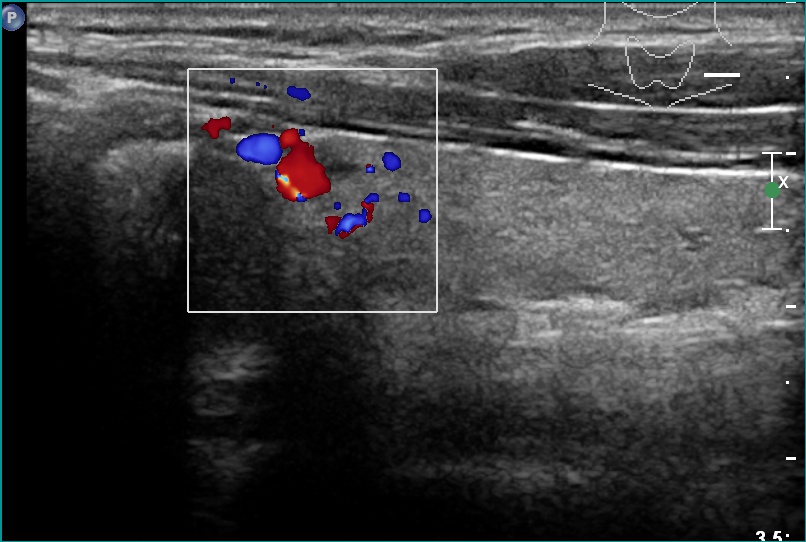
Thyroid and neck sonography.
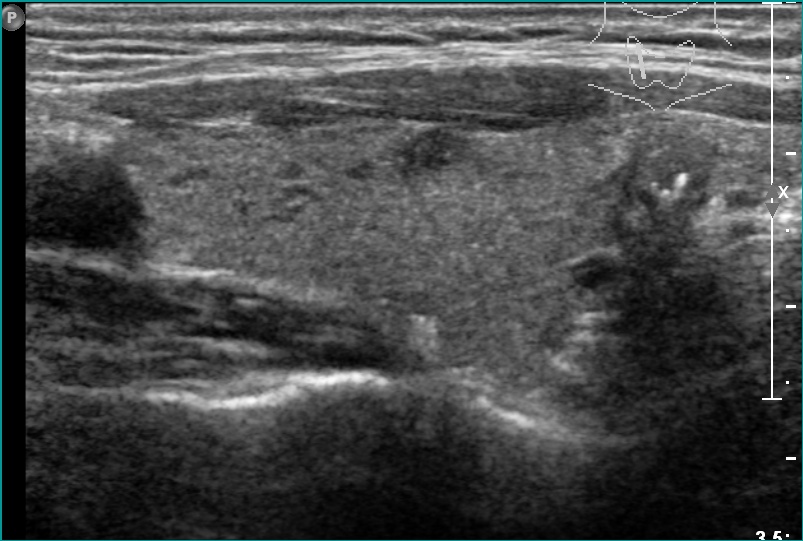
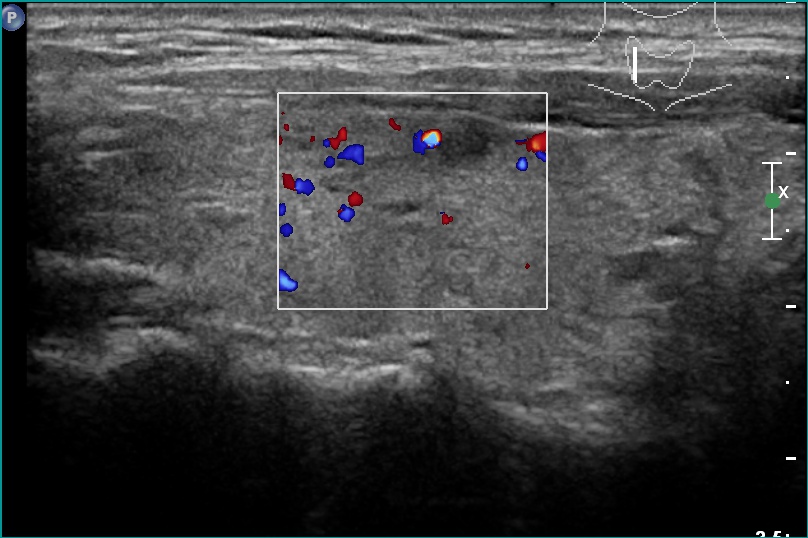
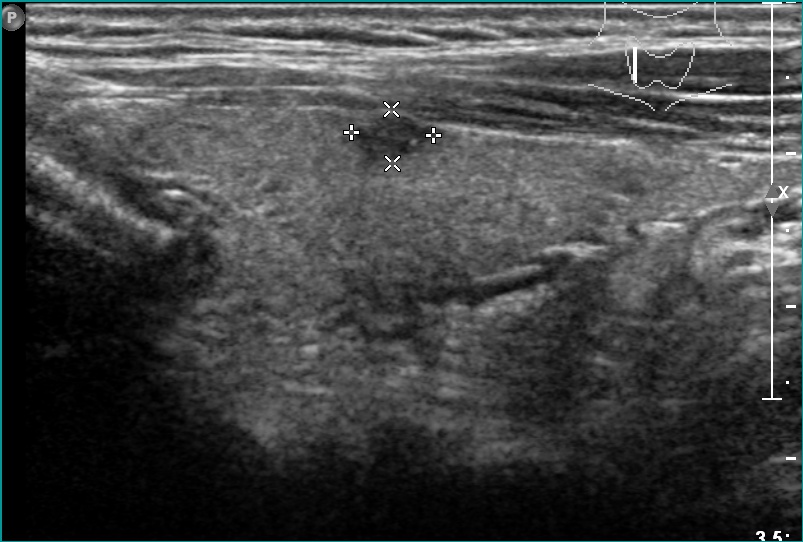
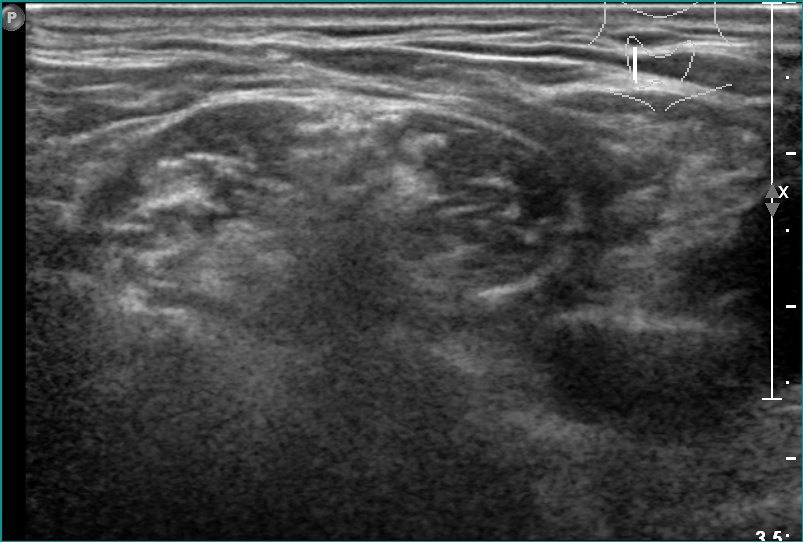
Grey-scale: images 2, 4 and 5. Colour Doppler: images 1 and 3. Longitudinal: images 3 and 4. Calipers on image 4.
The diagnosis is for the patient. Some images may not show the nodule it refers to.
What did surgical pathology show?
Malignant.